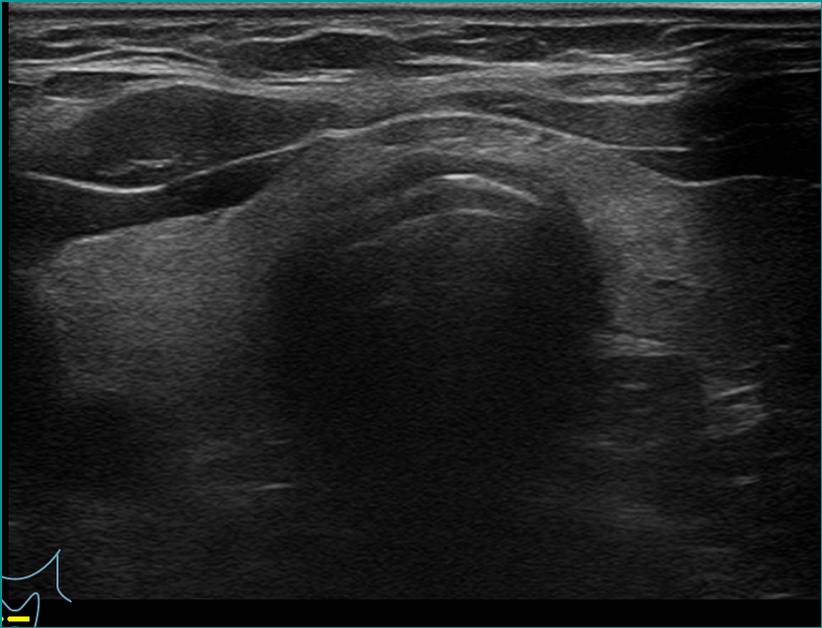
Neck ultrasound for thyroid disease.
Image 1: B-mode, transverse.
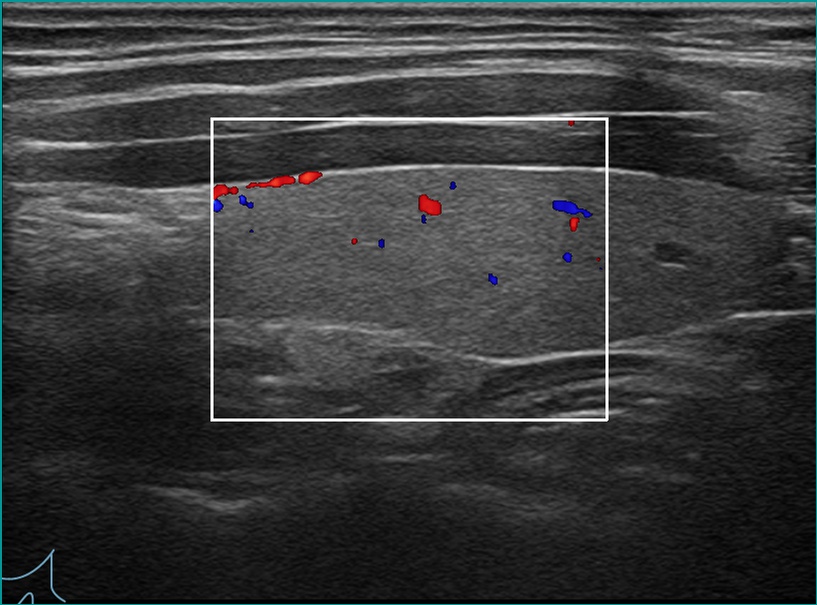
Image 2: Colour Doppler, longitudinal.
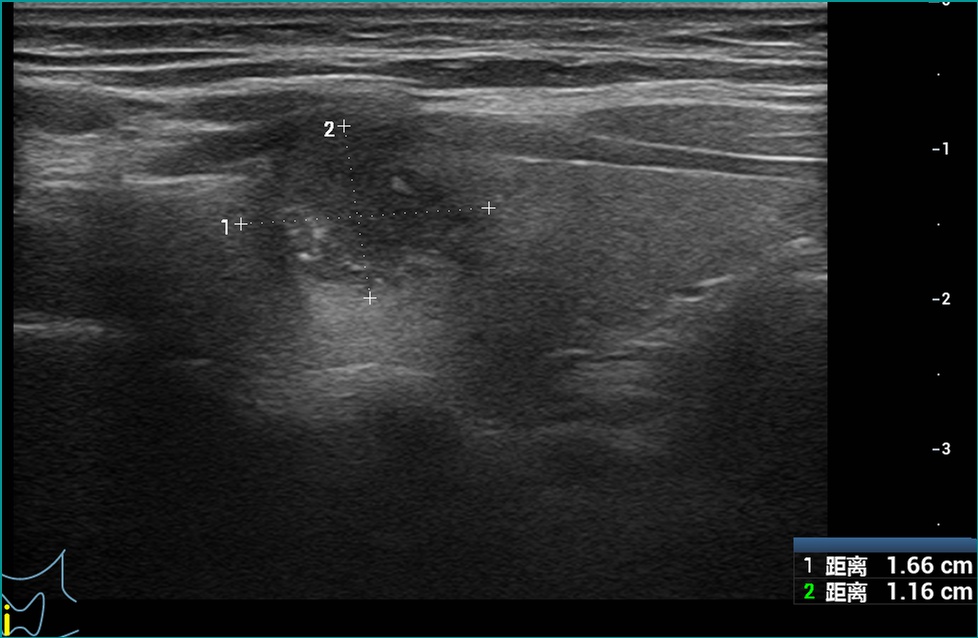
Image 3: B-mode, longitudinal, calipers placed.
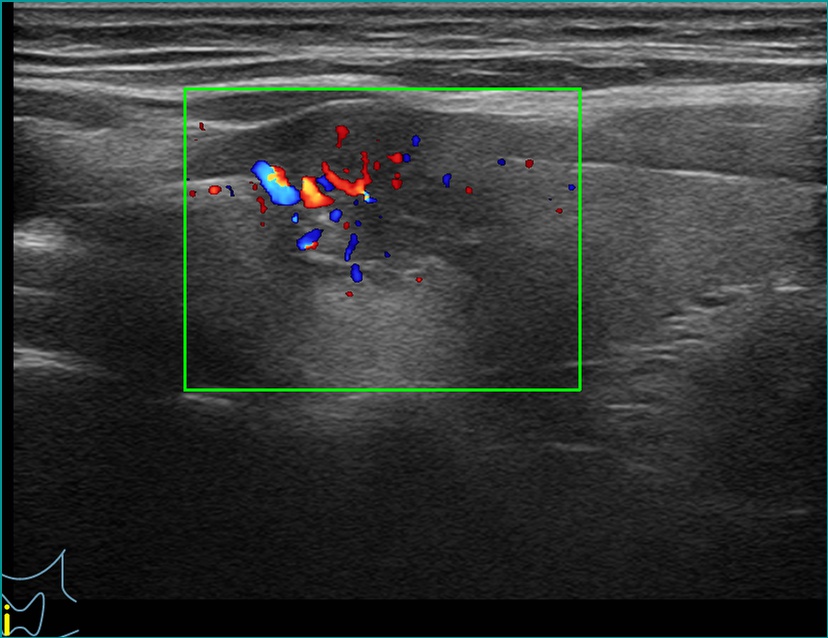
Image 4: Colour Doppler.
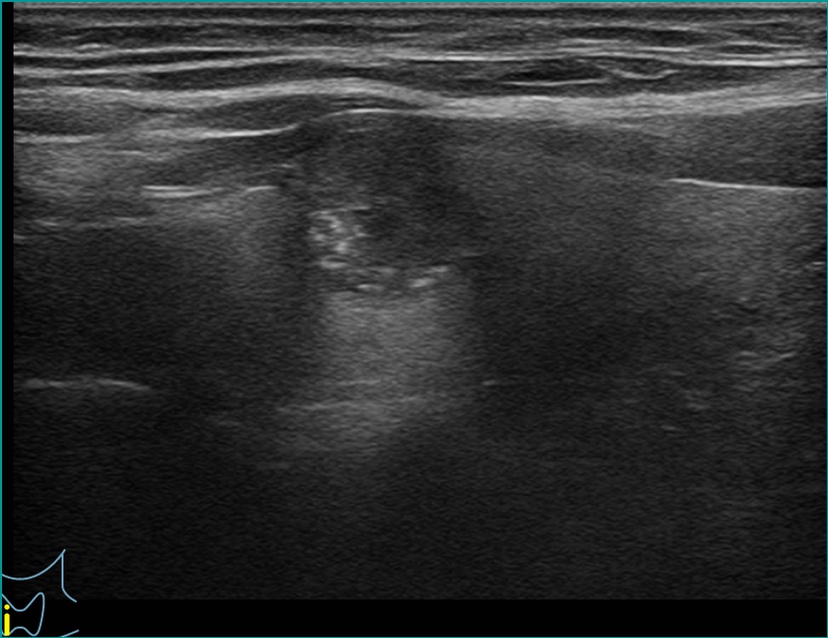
Image 5: B-mode.
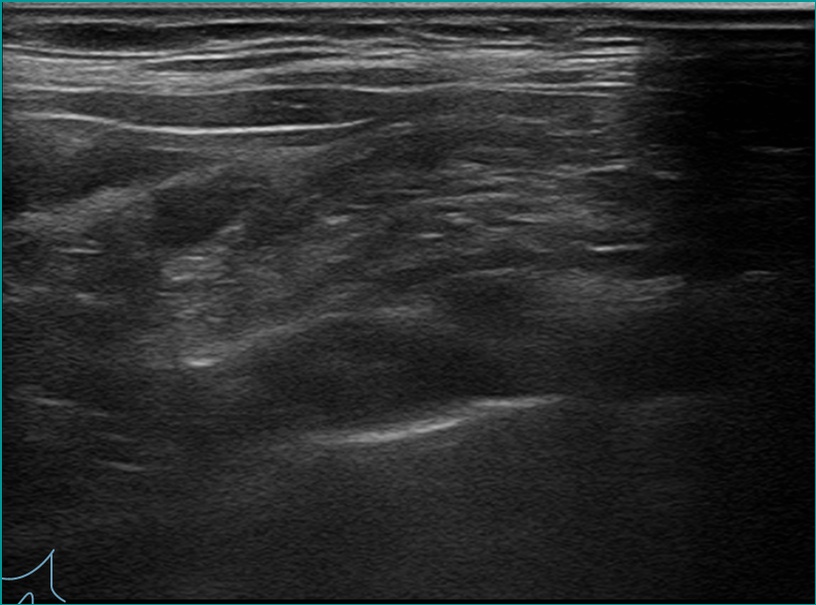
Image 6: B-mode.
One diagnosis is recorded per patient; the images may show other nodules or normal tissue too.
Pathology outcome: malignant.